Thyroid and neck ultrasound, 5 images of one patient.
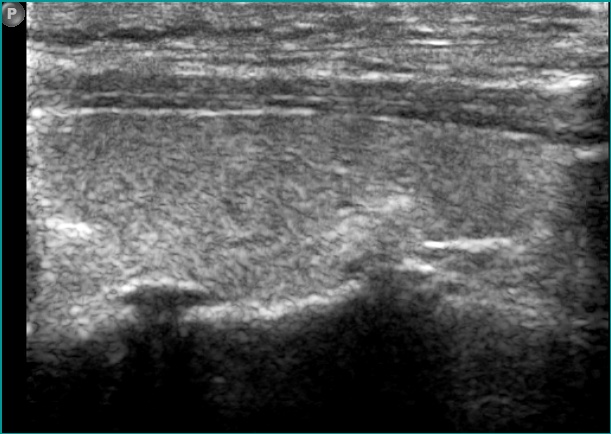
Image 1: B-mode, longitudinal.
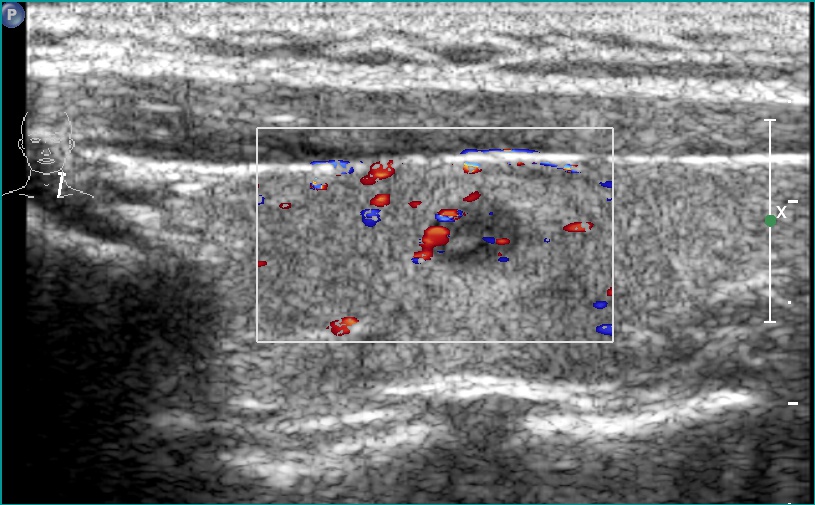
Image 2: Colour flow Doppler, longitudinal.
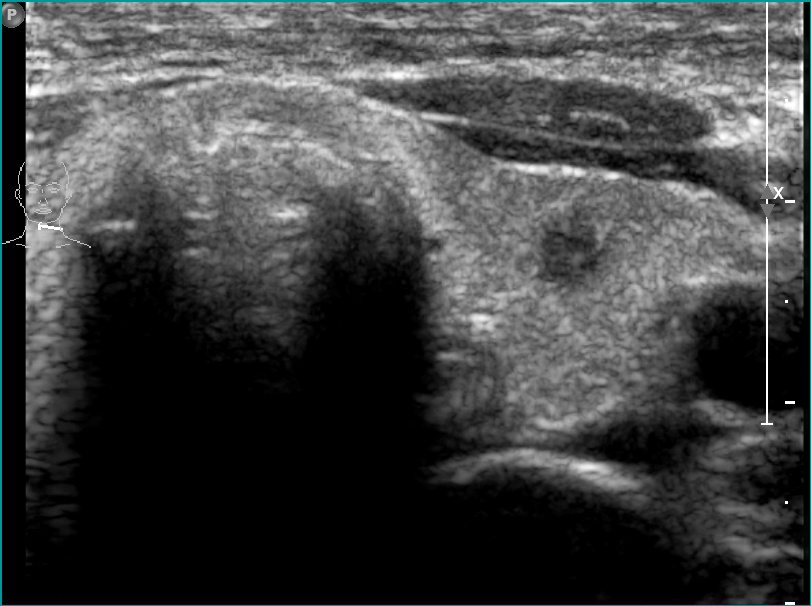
Image 3: B-mode, transverse.
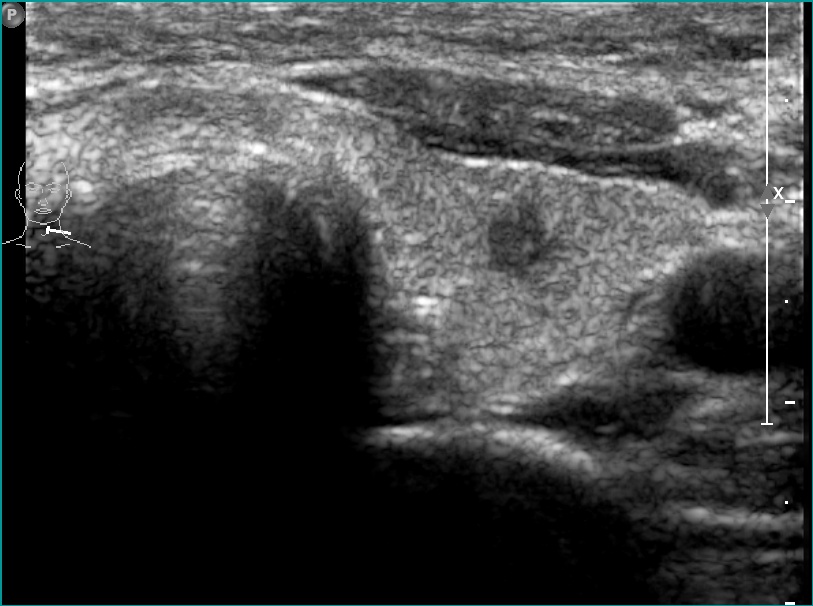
Image 4: B-mode, transverse.
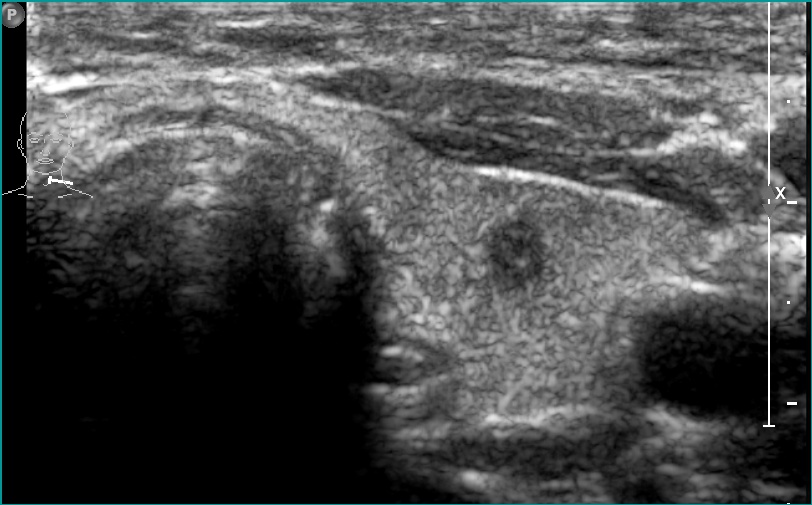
Image 5: B-mode, transverse.
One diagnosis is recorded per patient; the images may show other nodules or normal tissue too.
The thyroid tissue removed at surgery was malignant on histology.